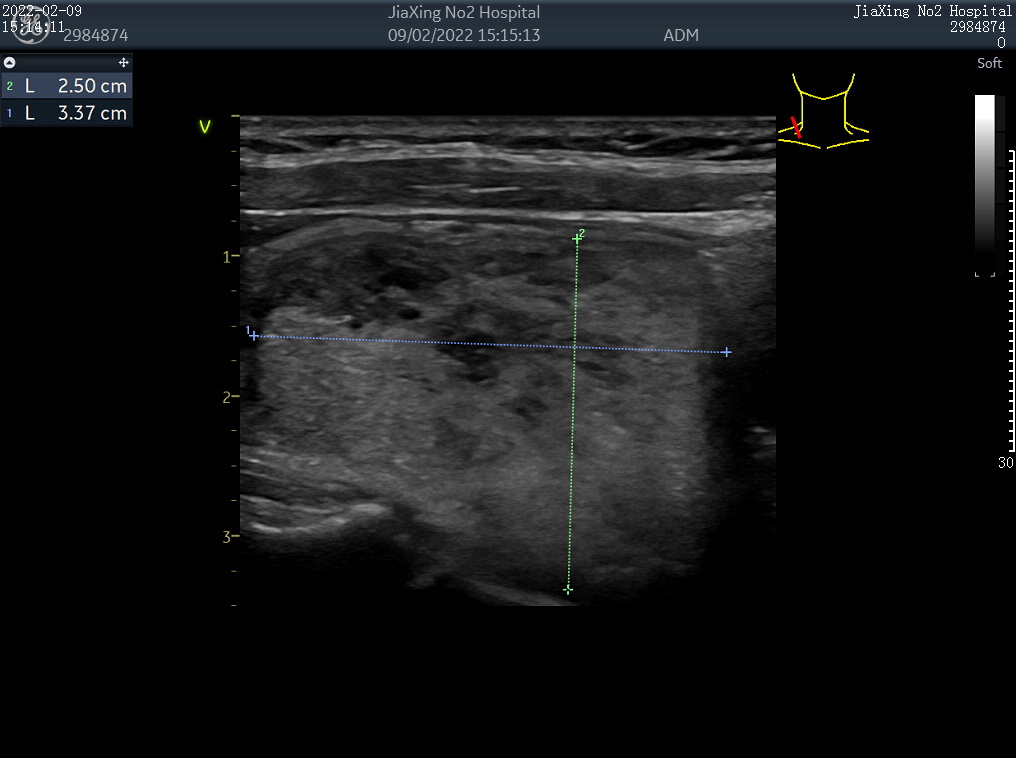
Thyroid ultrasound examination.
Image 1: B-mode, calipers placed.
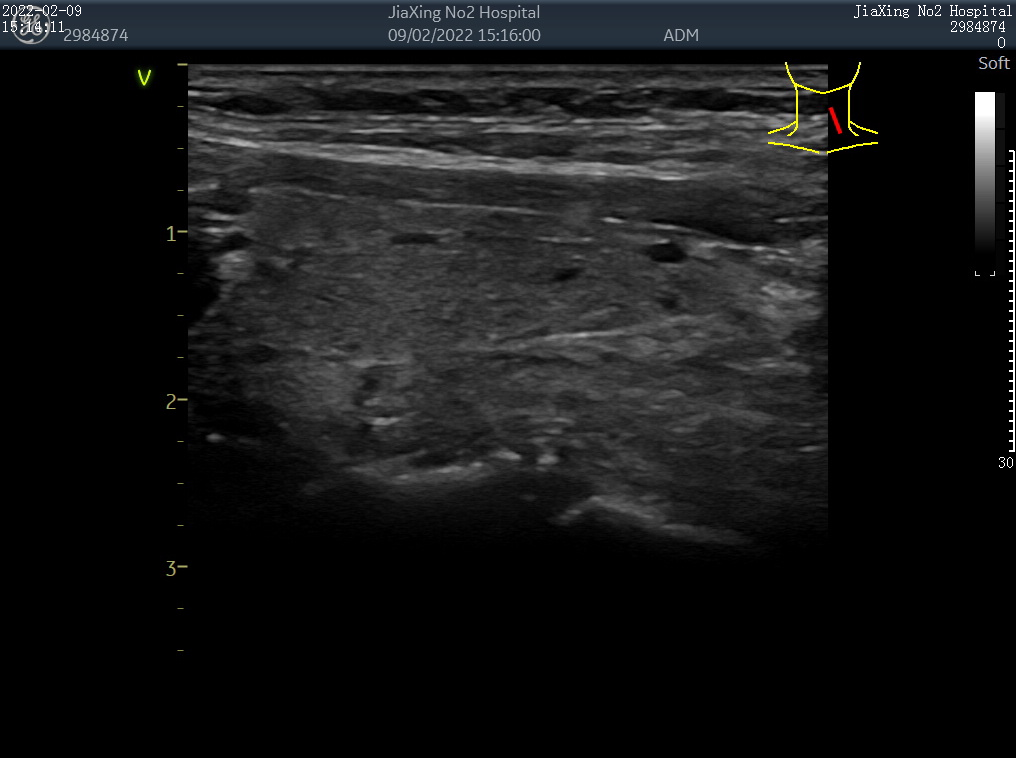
Image 2: B-mode, longitudinal.
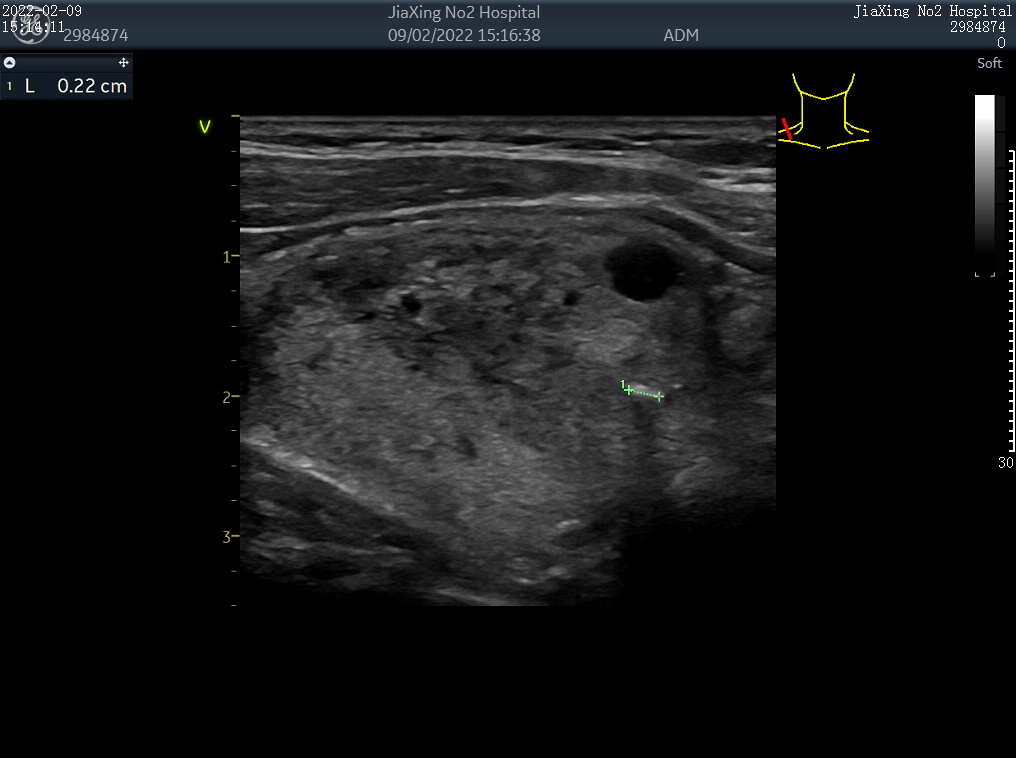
Image 3: B-mode, calipers placed.
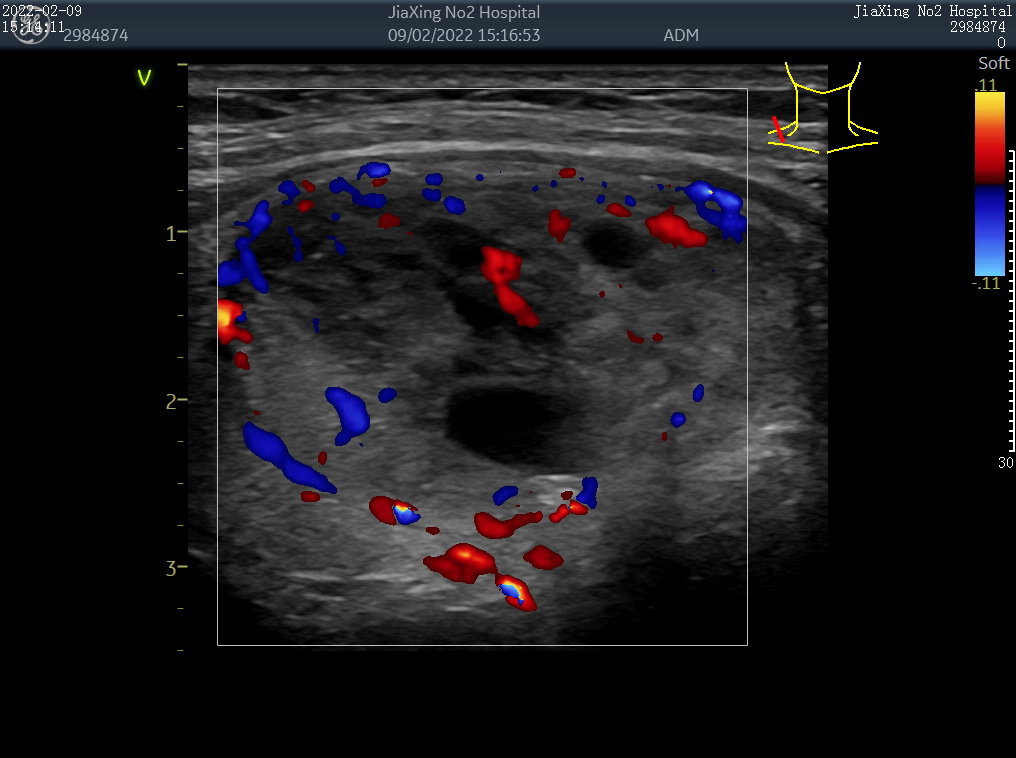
Image 4: Colour flow Doppler.
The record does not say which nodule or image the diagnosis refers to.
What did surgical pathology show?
Benign.